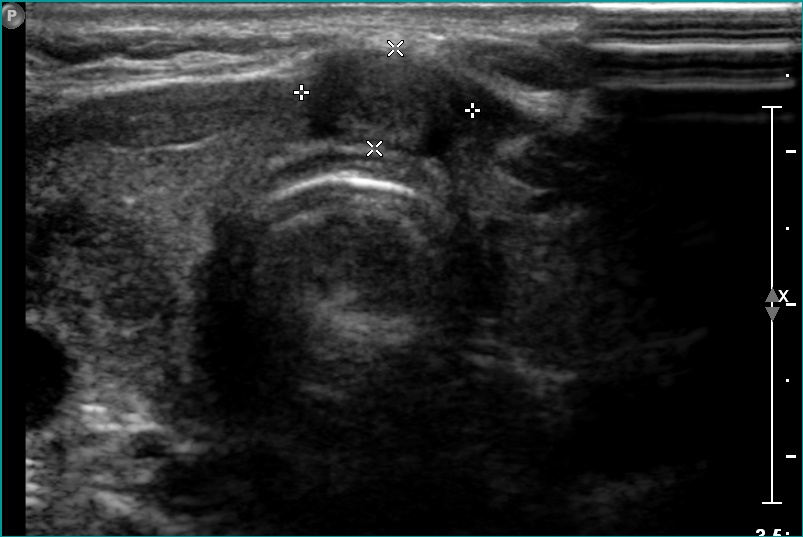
Ultrasound of the thyroid and neck.
Image 1: Grey-scale, transverse, calipers placed.
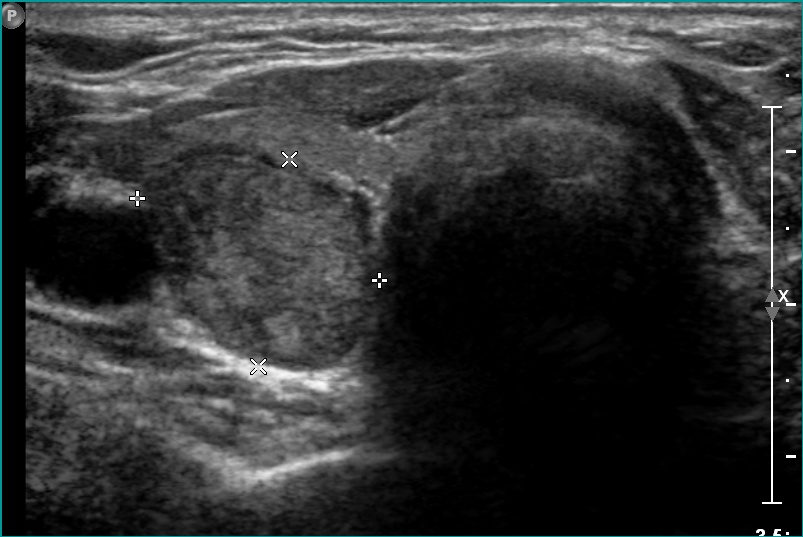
Image 2: Grey-scale, transverse, calipers placed.
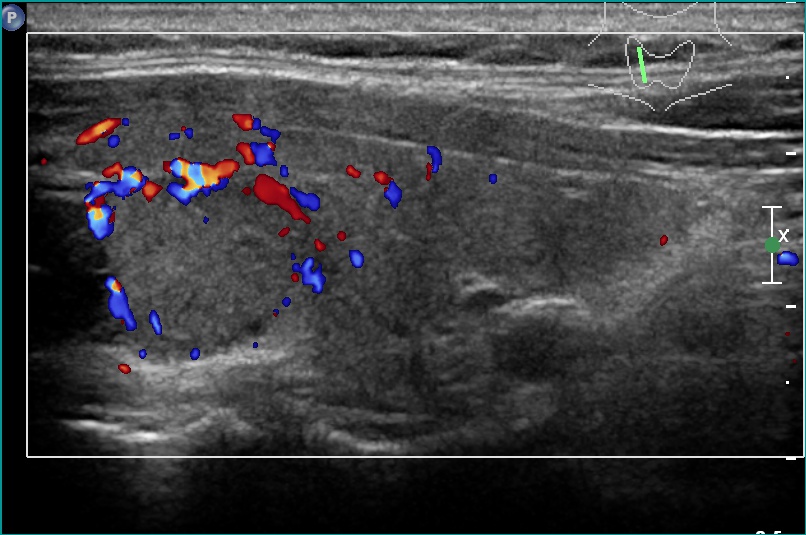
Image 3: Colour Doppler, longitudinal.
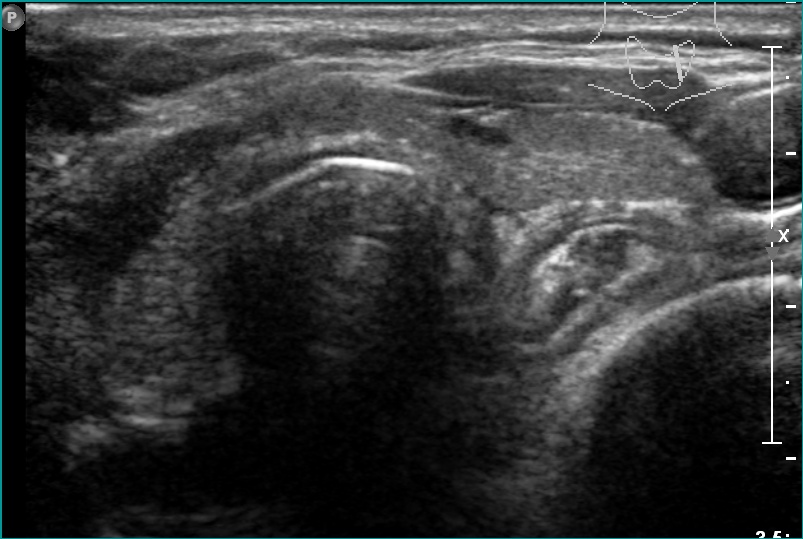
Image 4: Grey-scale, transverse.
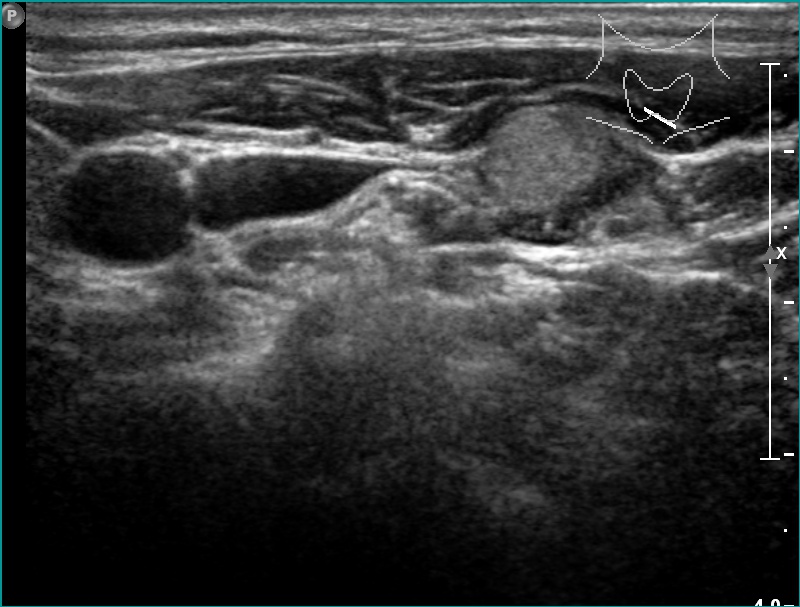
Image 5: Grey-scale.
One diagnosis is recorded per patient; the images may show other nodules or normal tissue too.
Histology (surgical specimen): malignant.